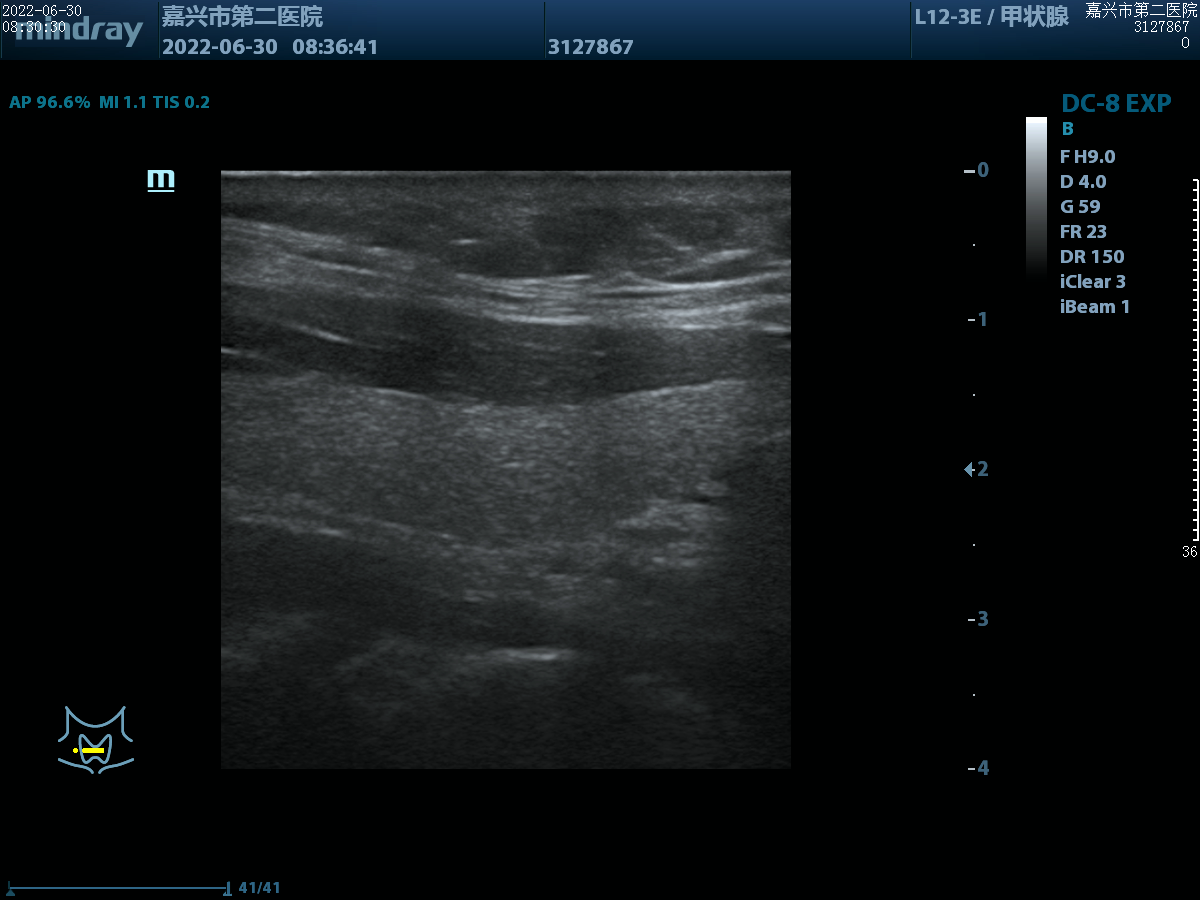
Neck ultrasound for thyroid disease.
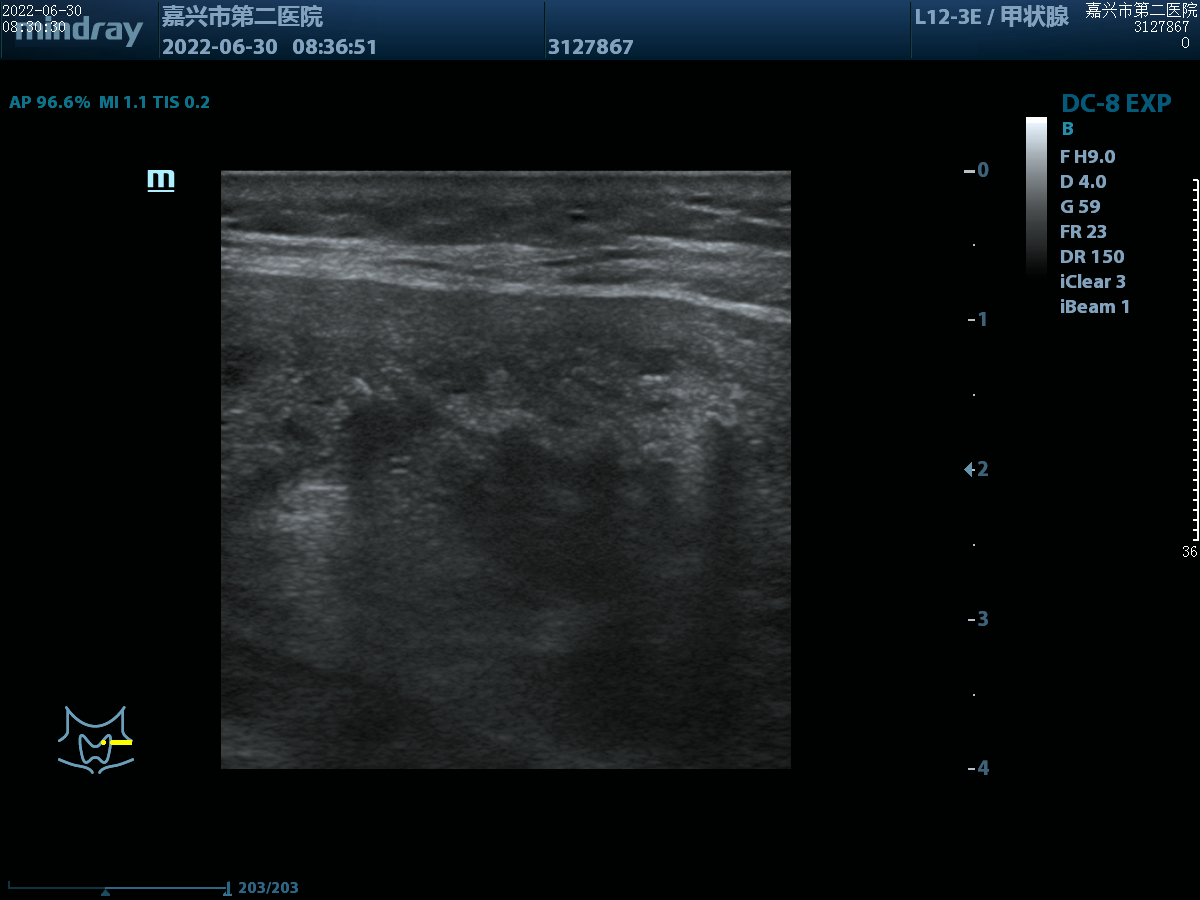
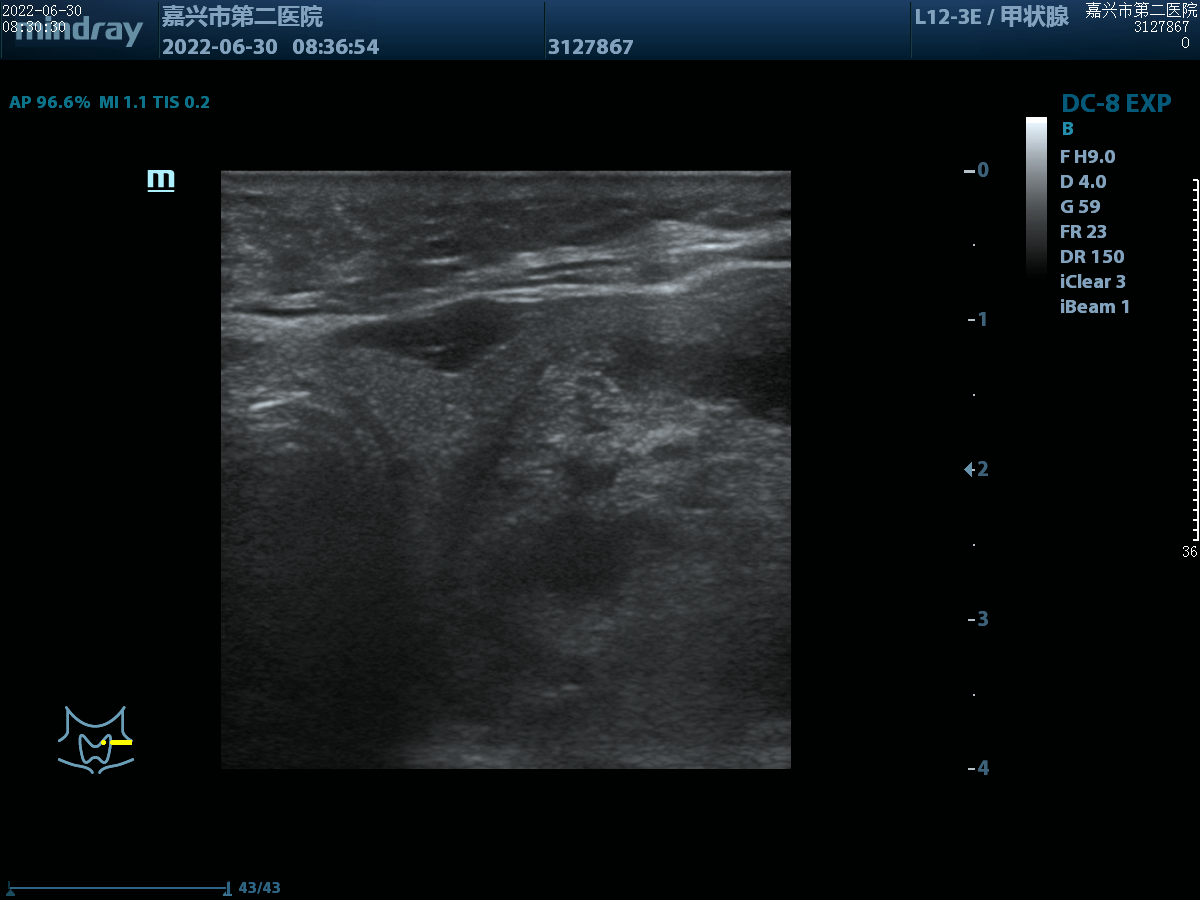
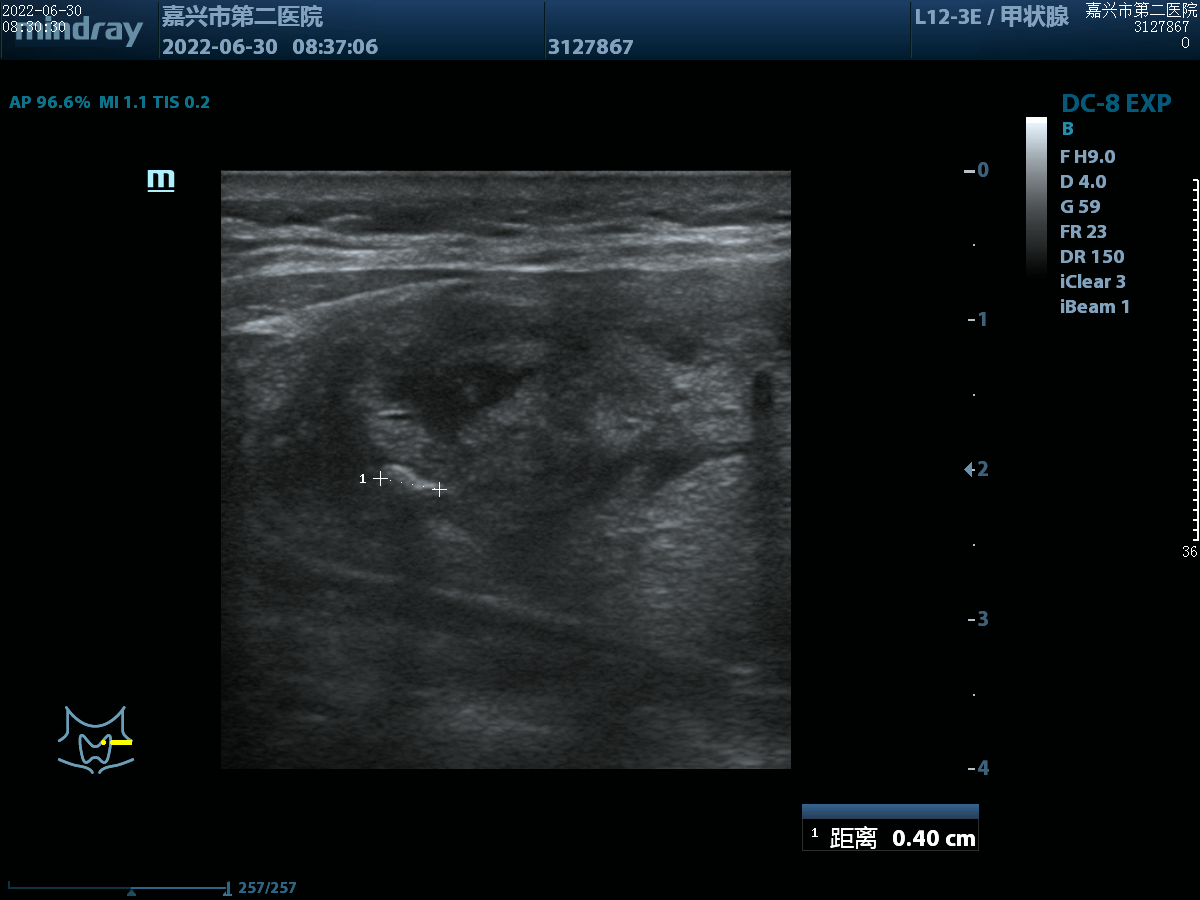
Grey-scale: all images. Calipers are placed on image 4.
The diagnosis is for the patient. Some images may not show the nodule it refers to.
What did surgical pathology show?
Benign.